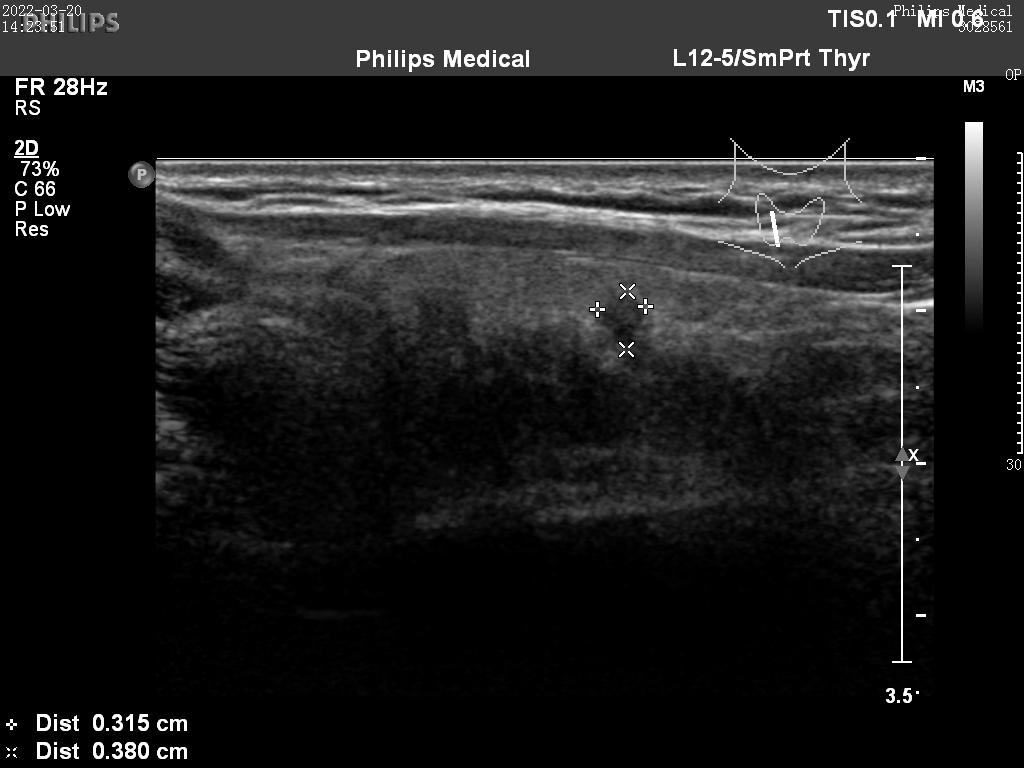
Thyroid ultrasound examination, with neck views.
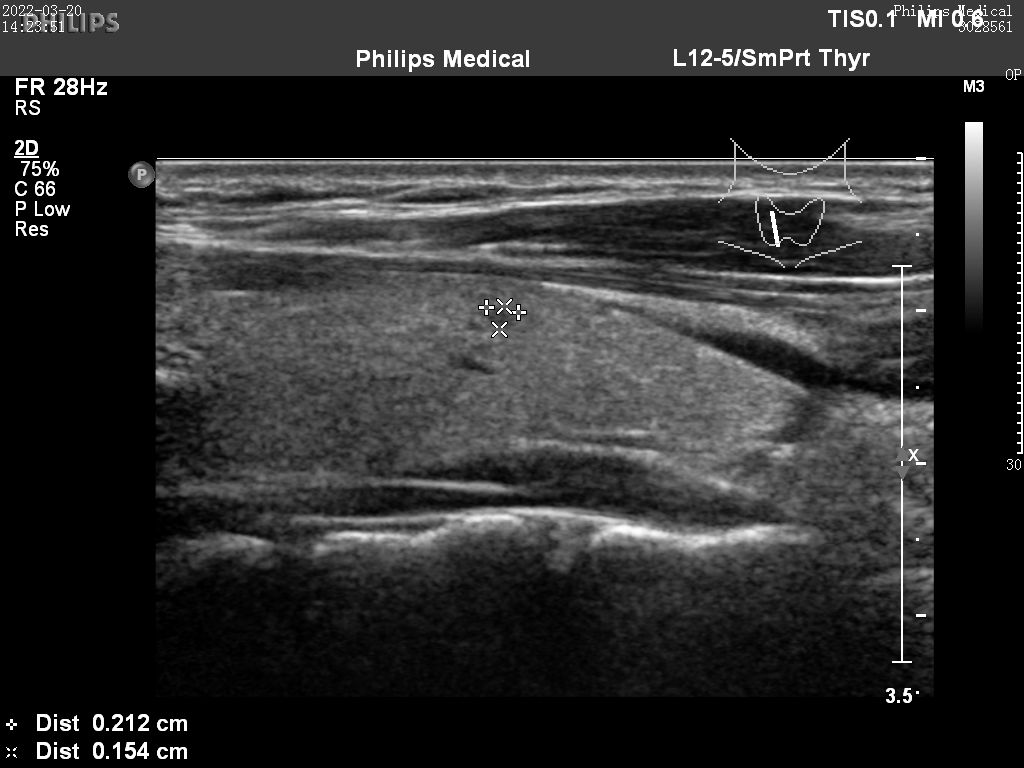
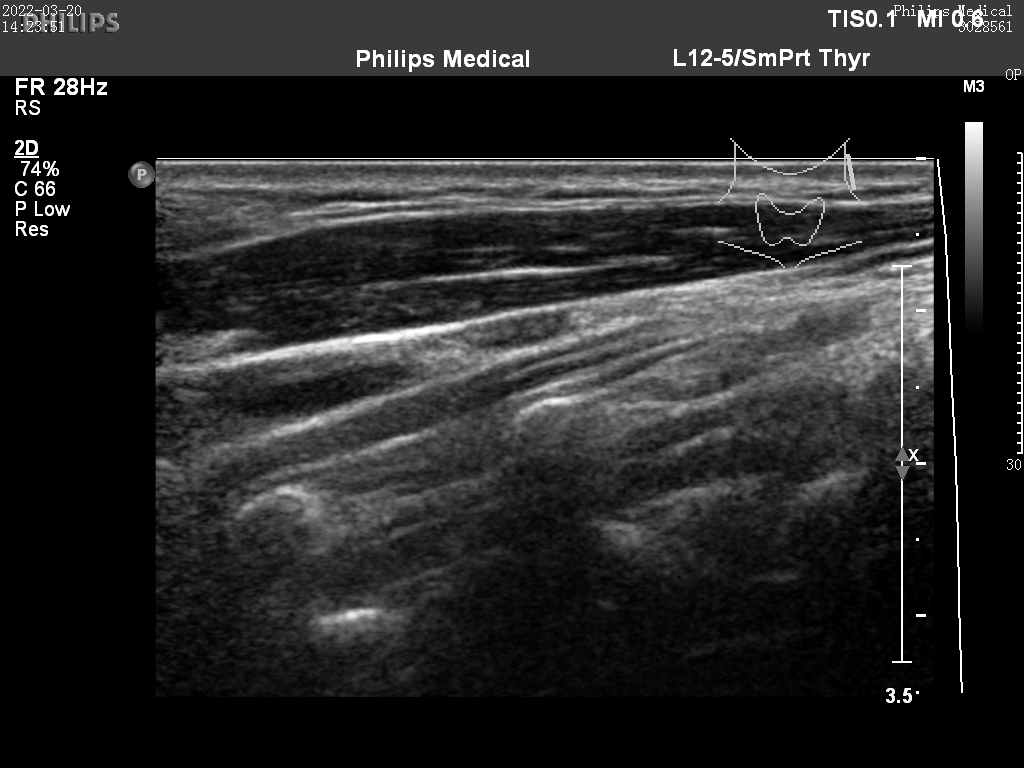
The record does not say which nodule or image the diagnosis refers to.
{"images": [{"image": 1, "mode": "B-mode", "plane": "longitudinal", "calipers": true}, {"image": 2, "mode": "B-mode", "plane": "longitudinal", "calipers": true}, {"image": 3, "mode": "B-mode", "plane": null, "calipers": false}], "surgical_pathology": "malignant"}